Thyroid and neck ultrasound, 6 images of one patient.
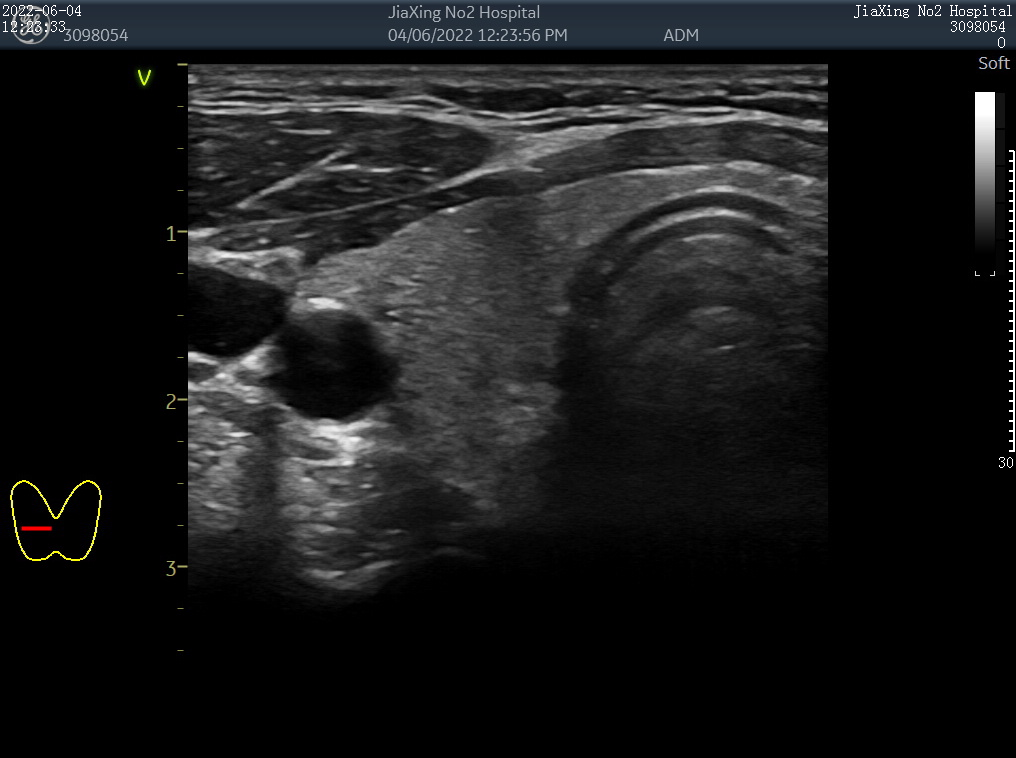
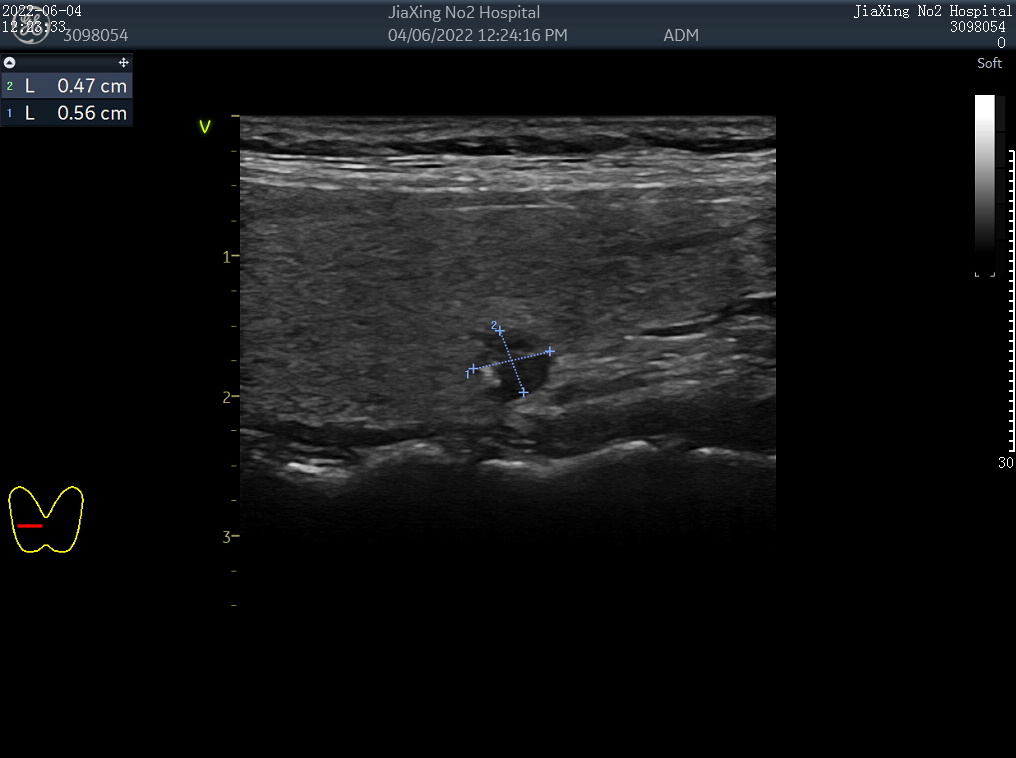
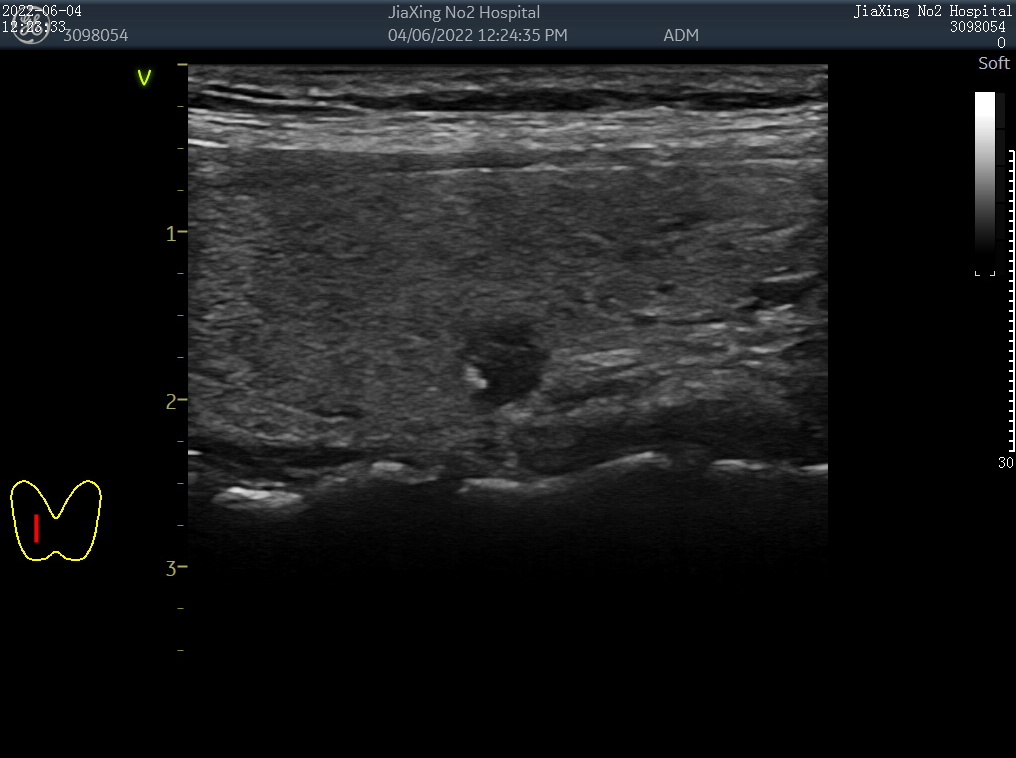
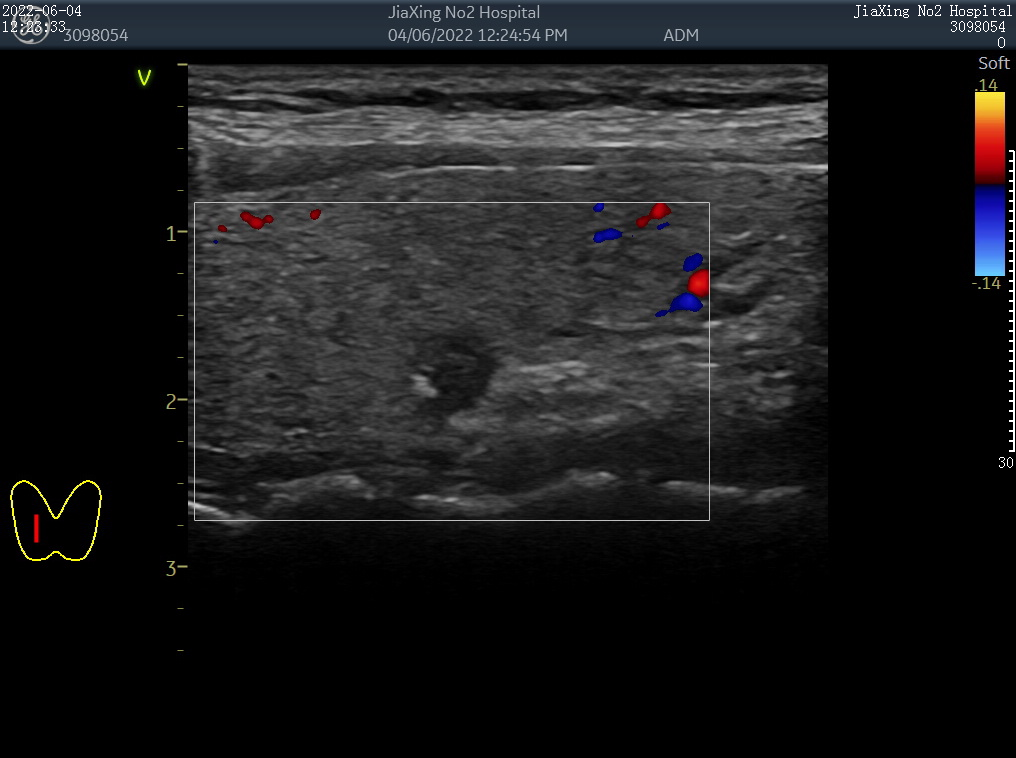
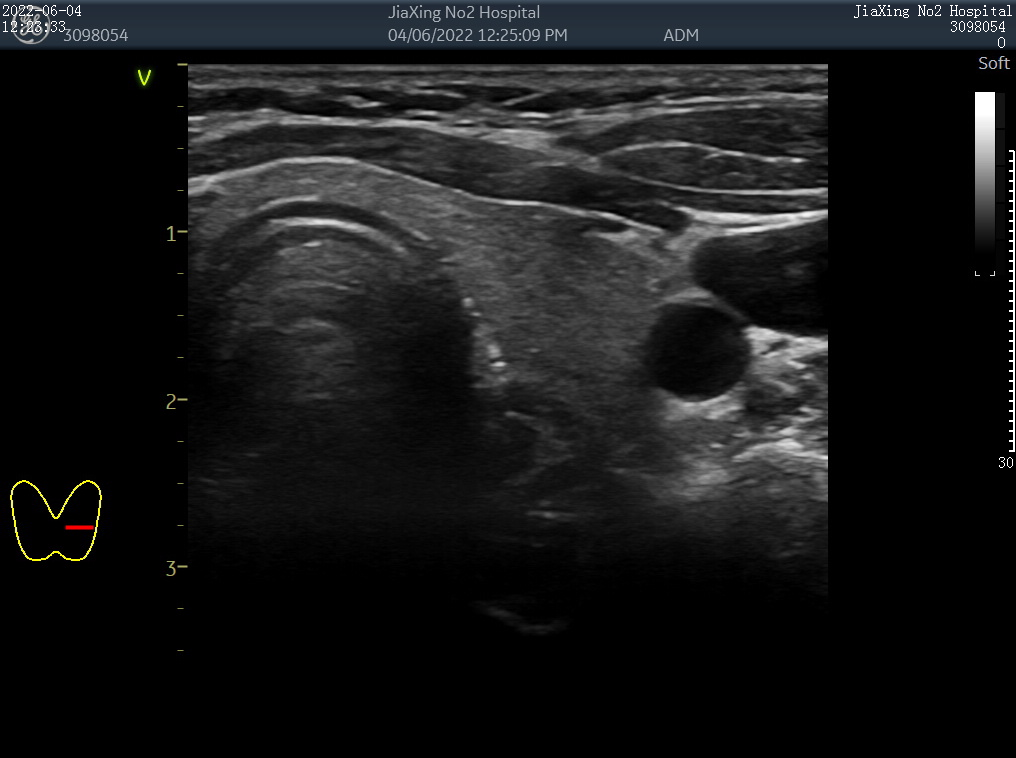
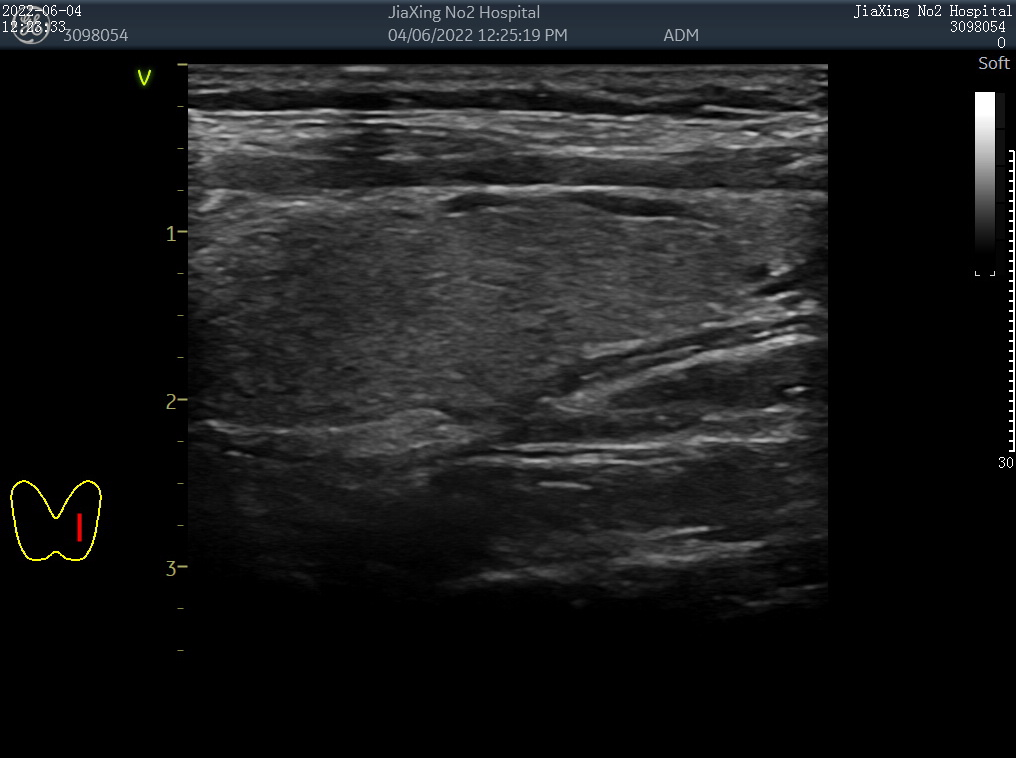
Grey-scale: images 1, 2, 3, 5 and 6. Colour Doppler: image 4. Transverse: images 1 and 5. Longitudinal: images 3, 4 and 6. Calipers on image 2.
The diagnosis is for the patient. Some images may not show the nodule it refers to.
Surgical histology: malignant.